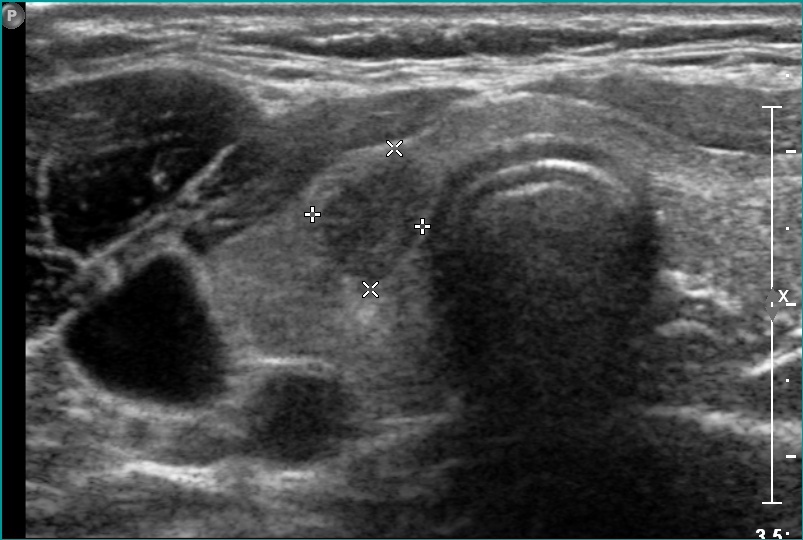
Thyroid sonography.
Image 1: B-mode, transverse, with calipers.
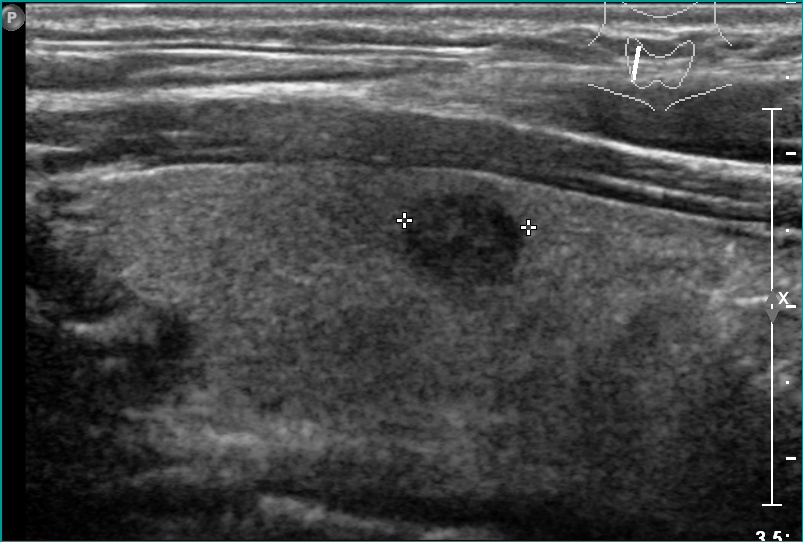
Image 2: B-mode, longitudinal, with calipers.
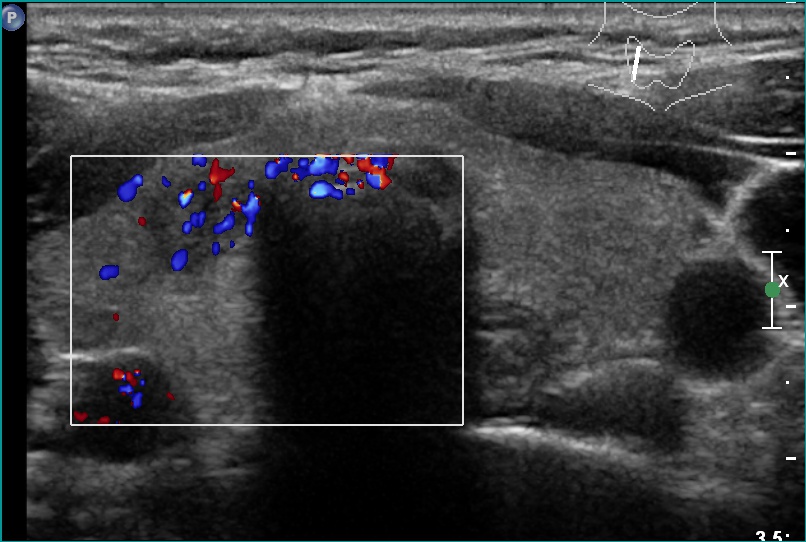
Image 3: Colour Doppler.
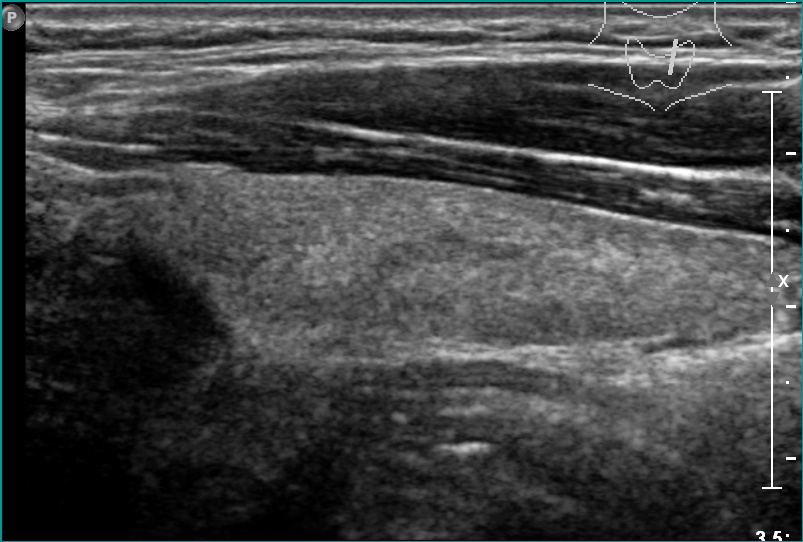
Image 4: B-mode, longitudinal.
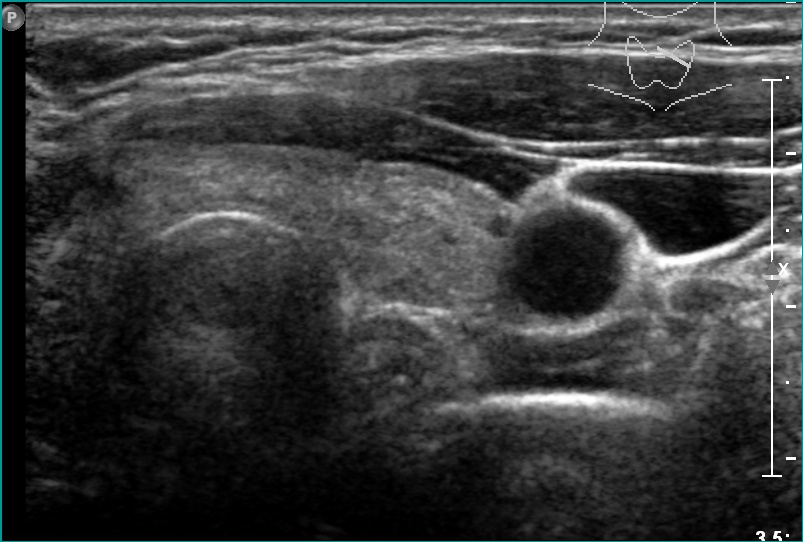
Image 5: B-mode, transverse.
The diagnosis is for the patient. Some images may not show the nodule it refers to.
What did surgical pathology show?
Pathology after thyroid surgery: malignant.